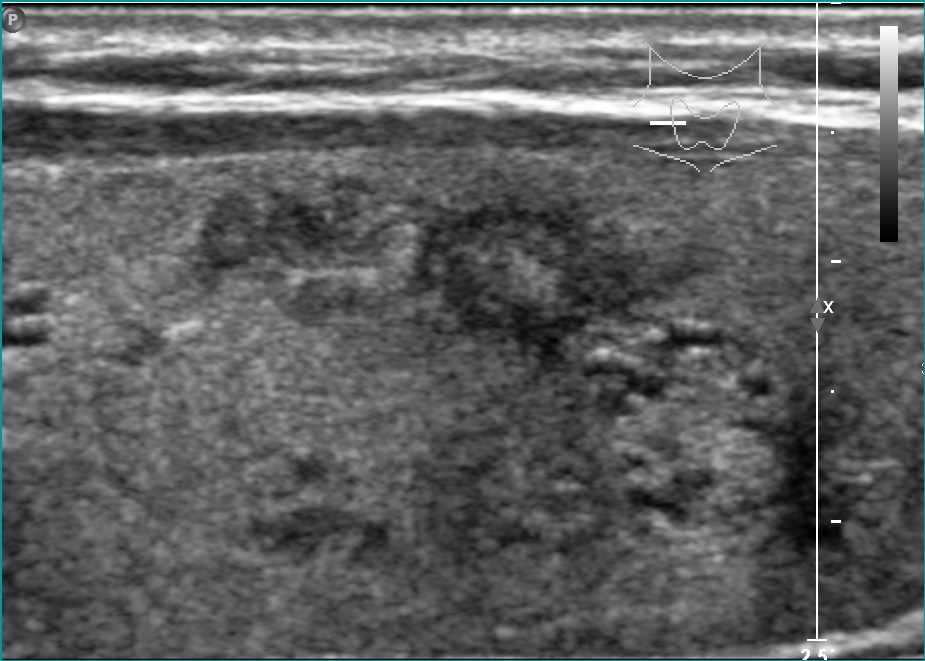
Ultrasound of the thyroid and neck.
Image 1: B-mode.
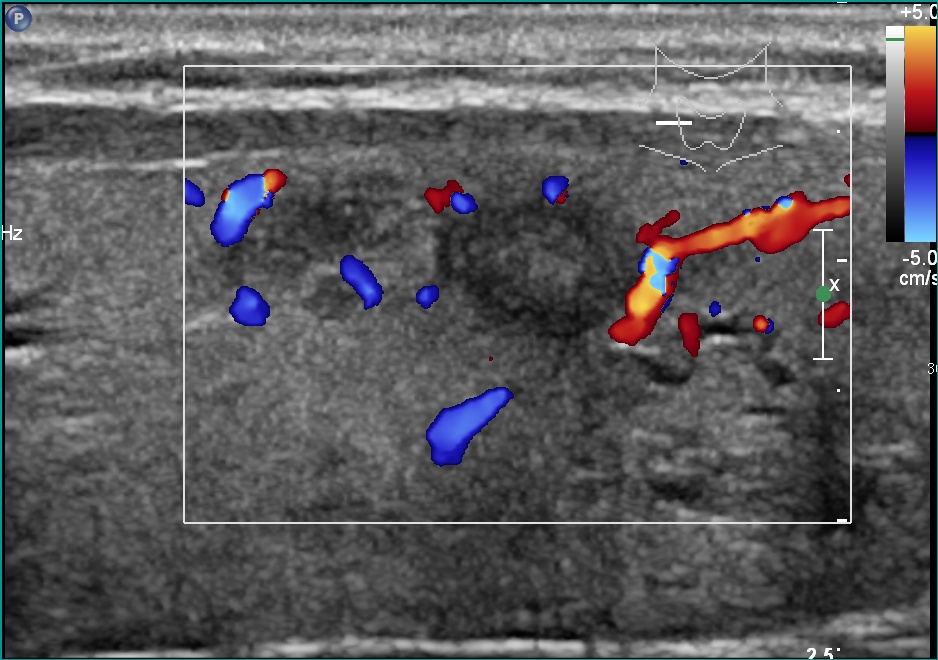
Image 2: Colour flow Doppler.
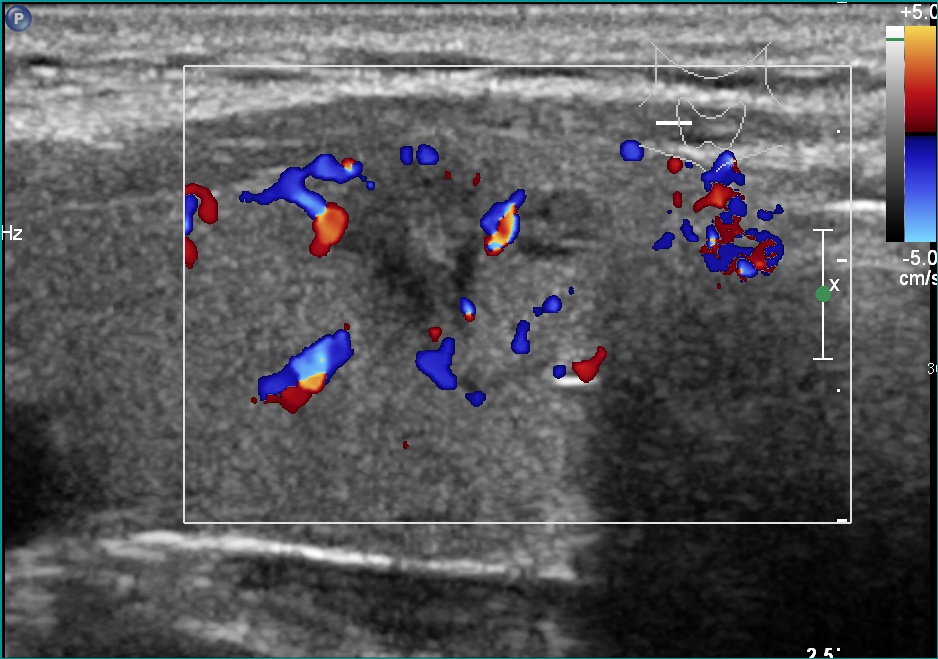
Image 3: Colour flow Doppler.
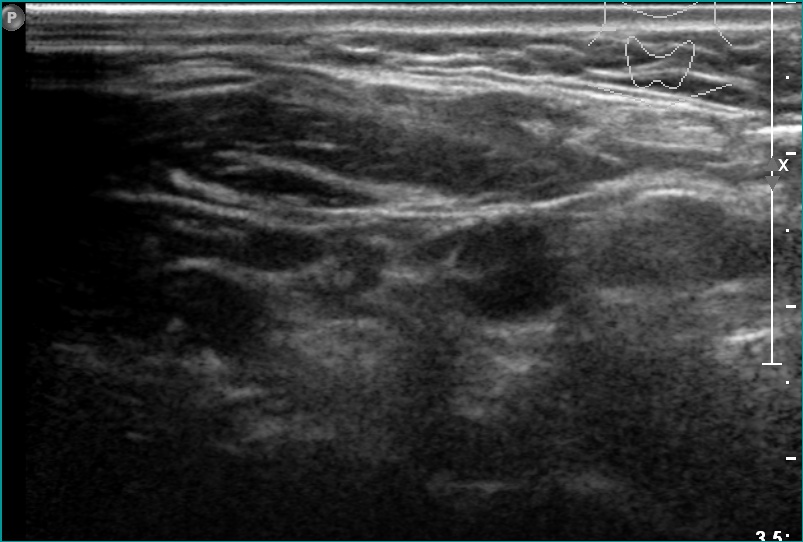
Image 4: B-mode.
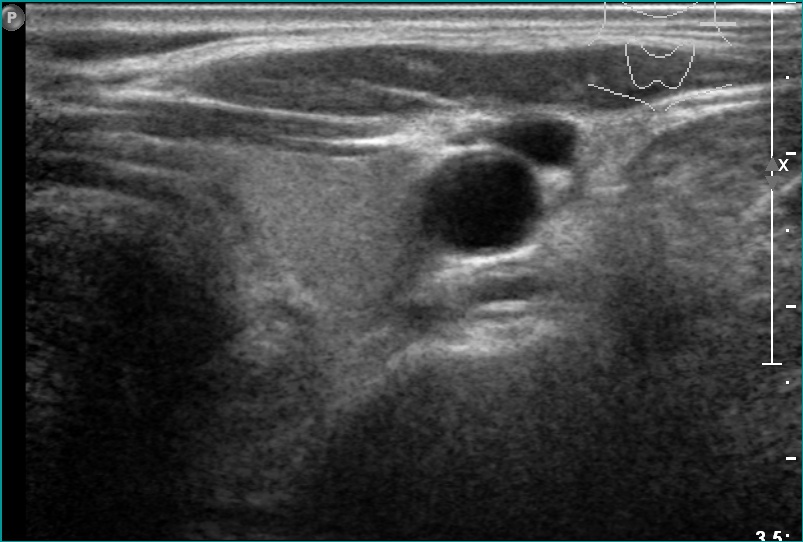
Image 5: B-mode.
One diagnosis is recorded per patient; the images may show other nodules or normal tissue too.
Pathology after thyroid surgery: malignant.